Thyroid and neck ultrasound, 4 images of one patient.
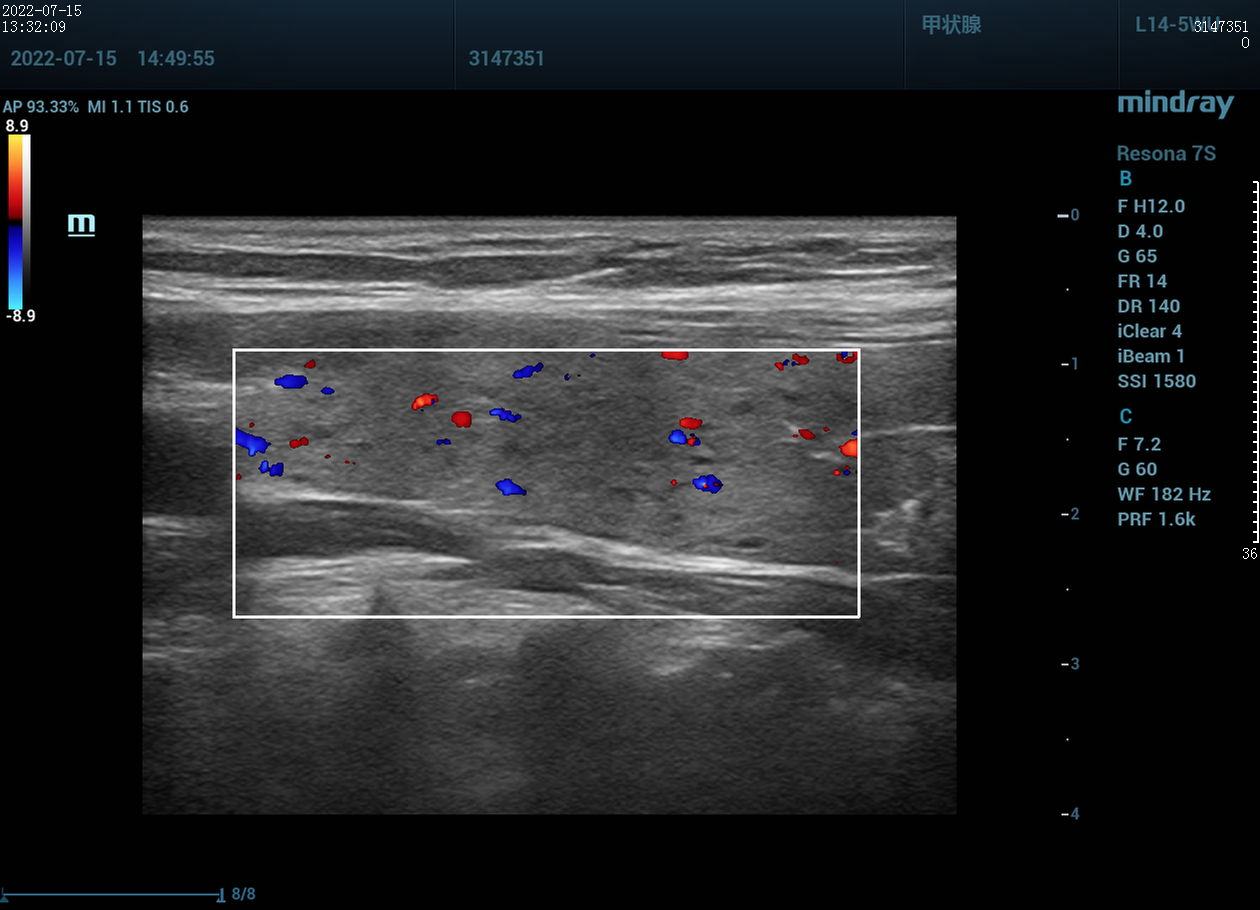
Image 1: Colour Doppler, longitudinal.
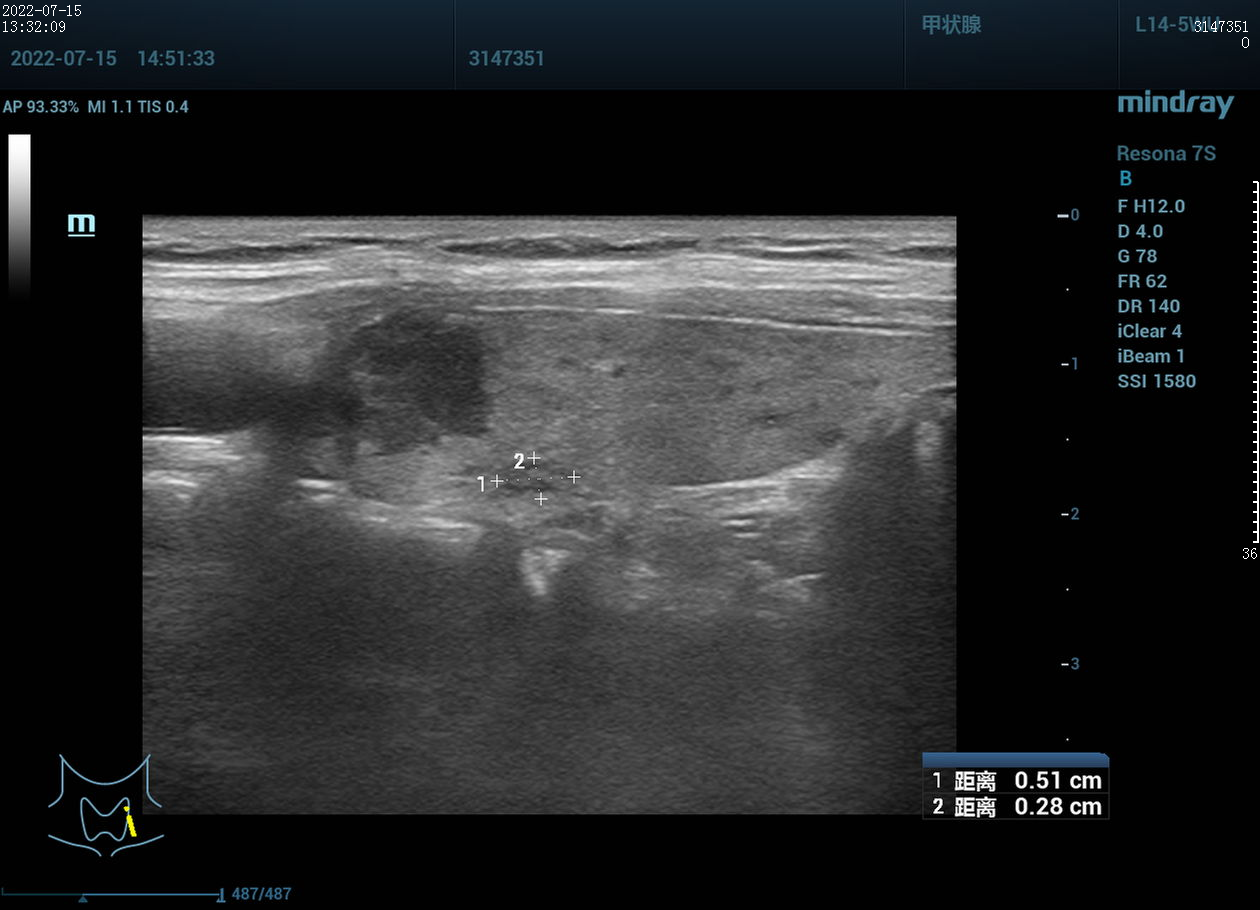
Image 2: B-mode, with calipers.
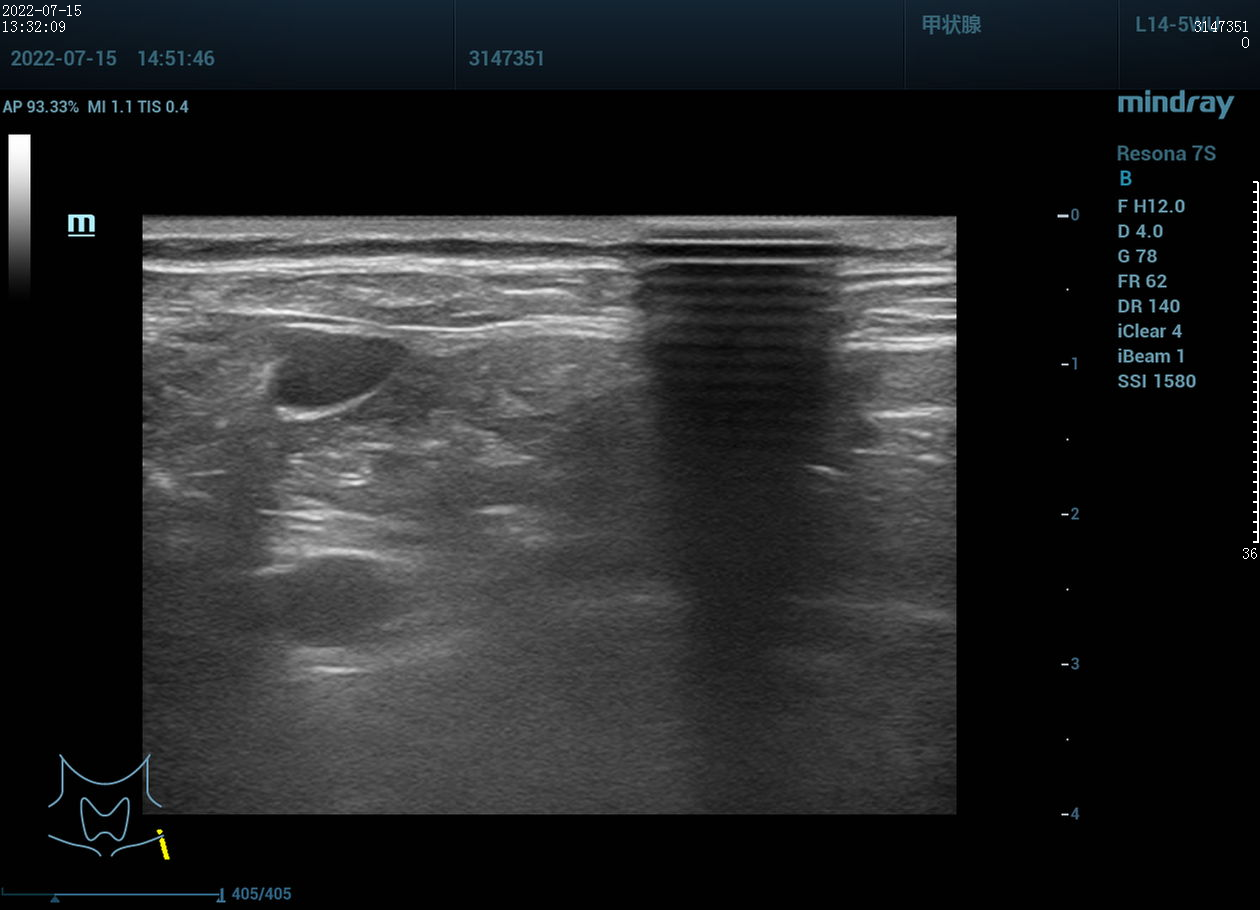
Image 3: B-mode.
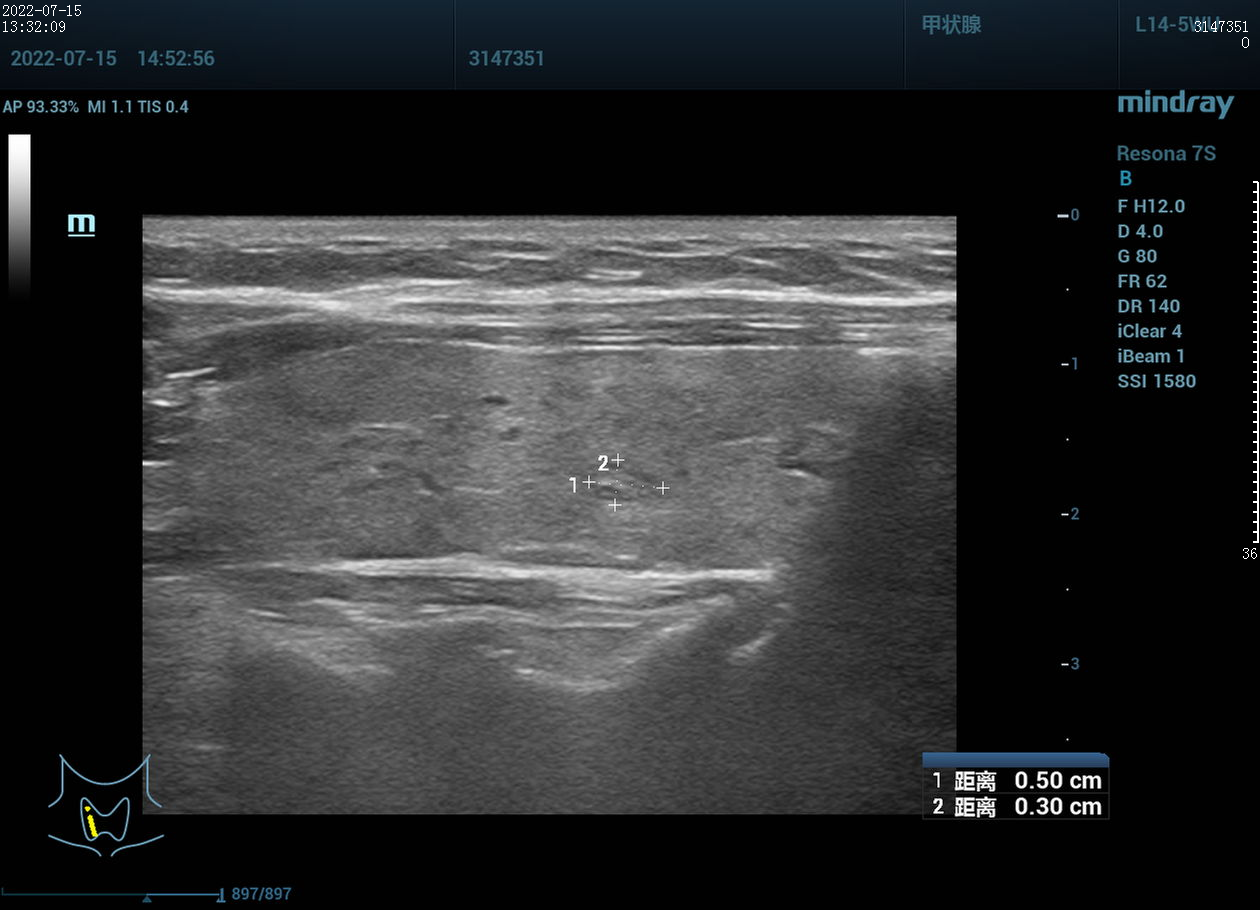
Image 4: B-mode, longitudinal, with calipers.
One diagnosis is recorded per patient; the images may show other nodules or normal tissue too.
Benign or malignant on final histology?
Surgical histology: malignant.